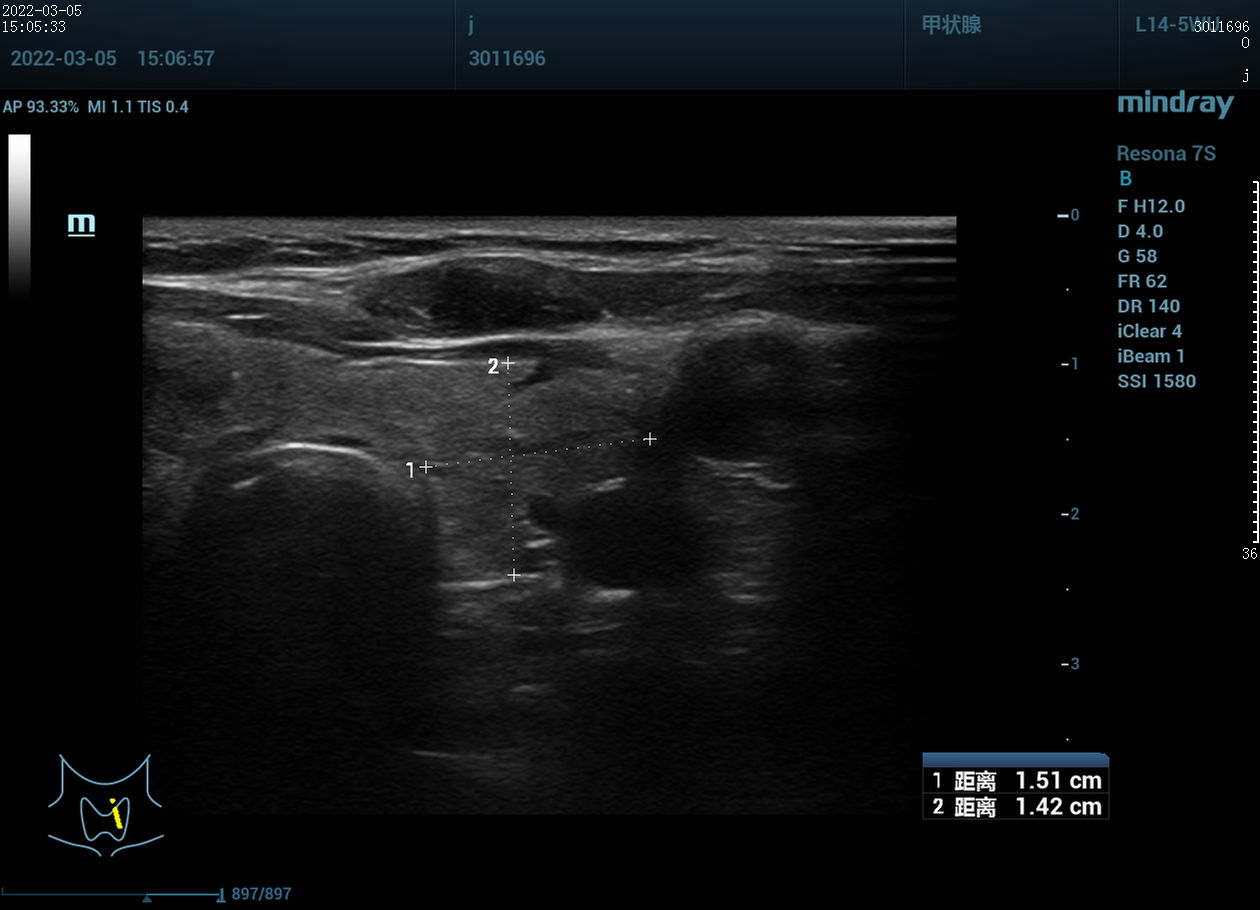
Thyroid and neck sonography.
Image 1: B-mode, calipers placed.
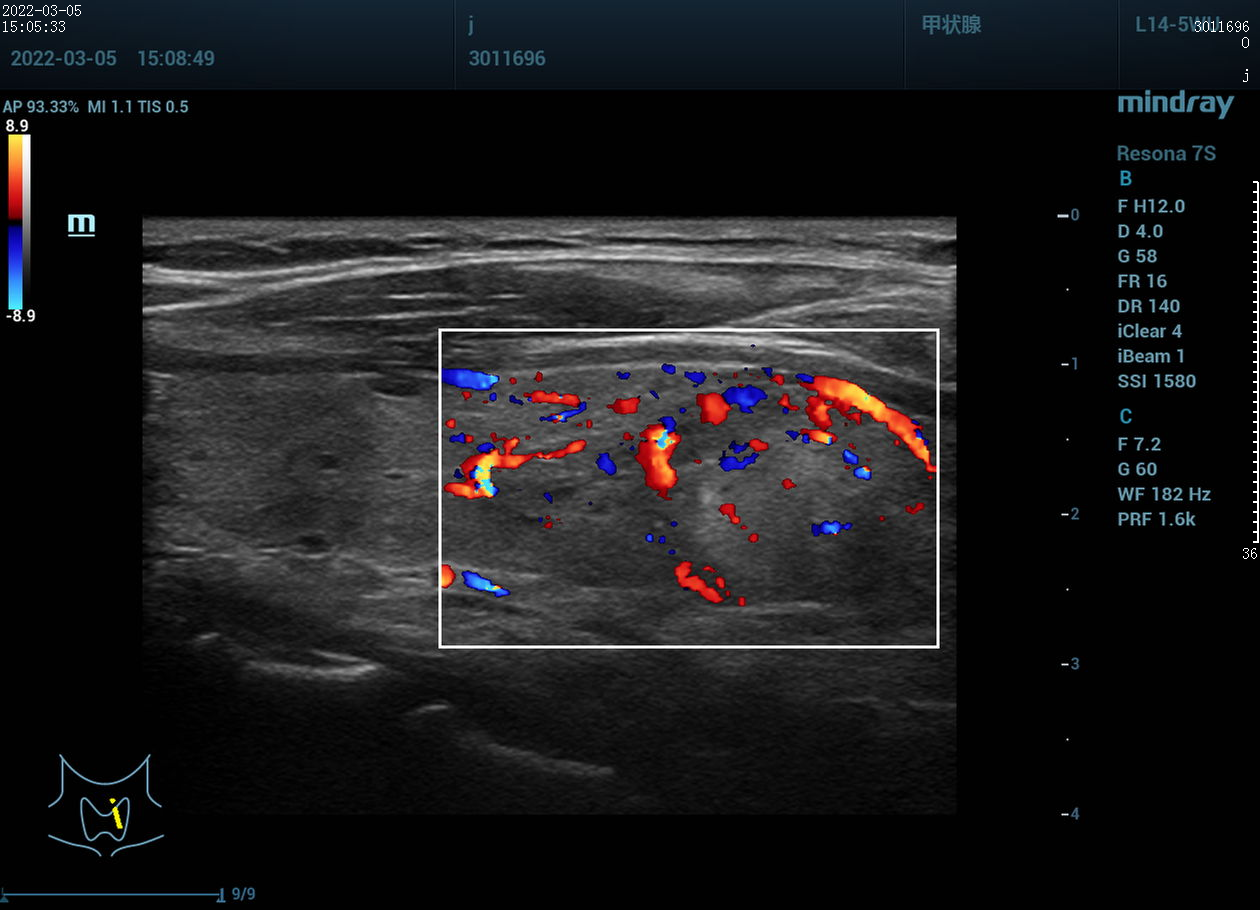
Image 2: Colour Doppler, longitudinal.
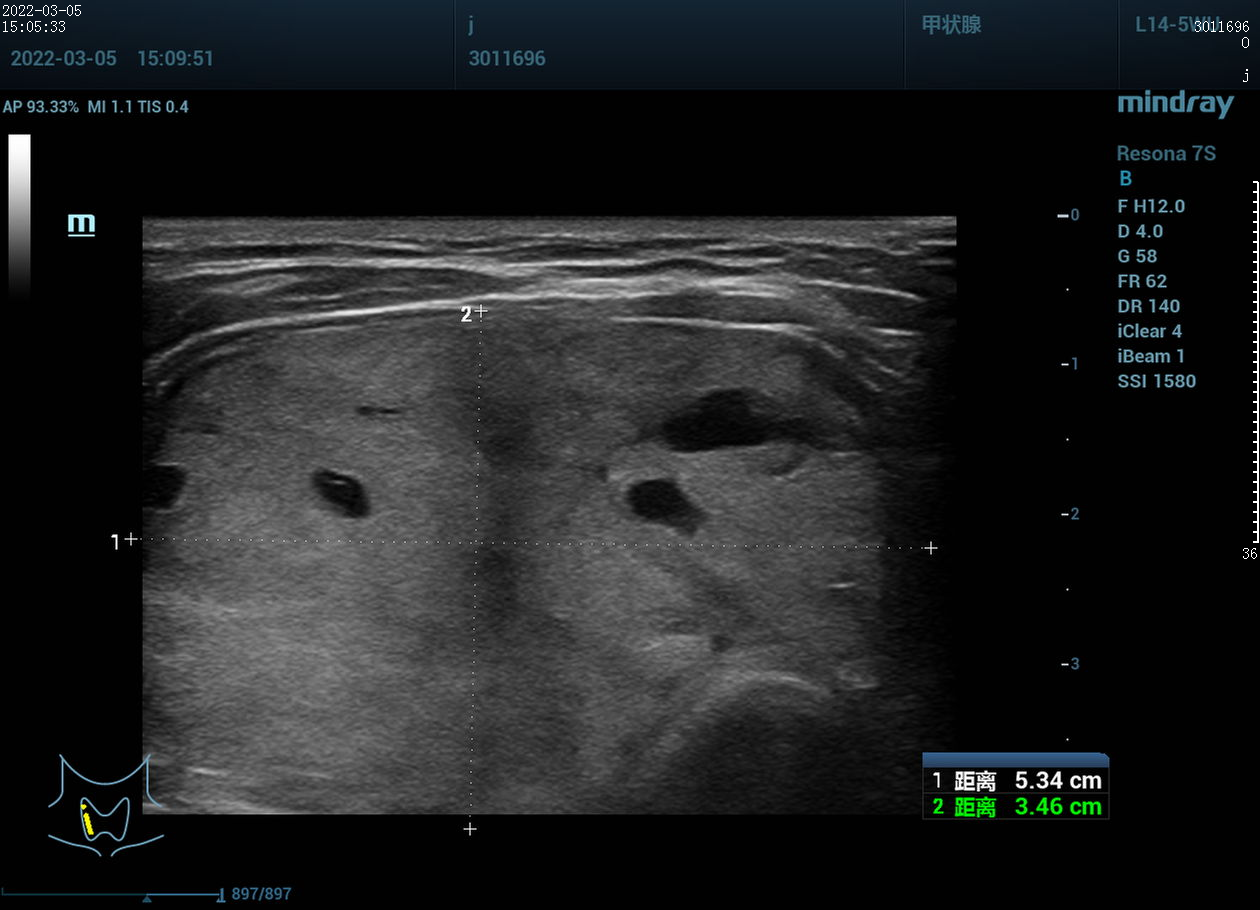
Image 3: B-mode, longitudinal, calipers placed.
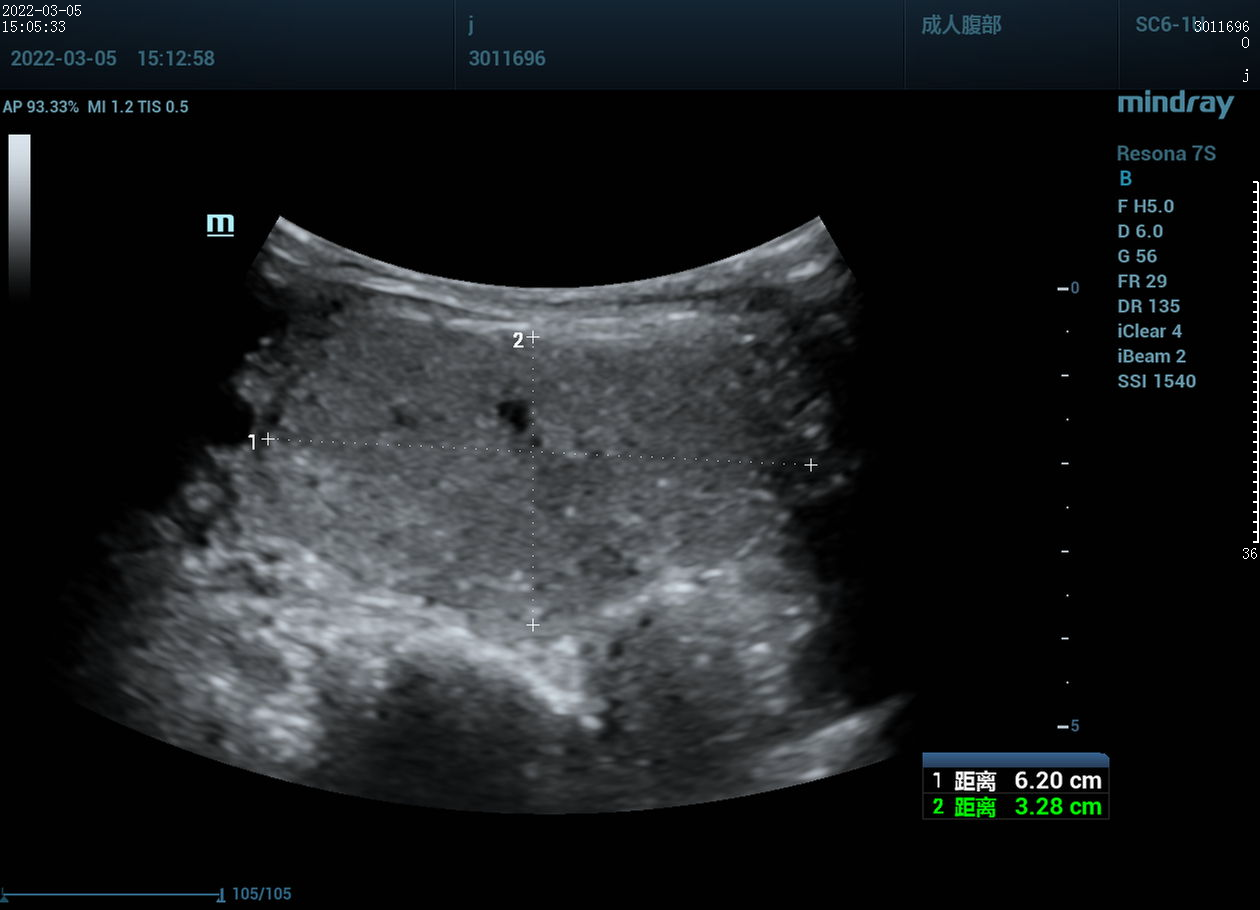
Image 4: B-mode, calipers placed.
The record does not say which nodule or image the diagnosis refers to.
Postoperative pathology: benign.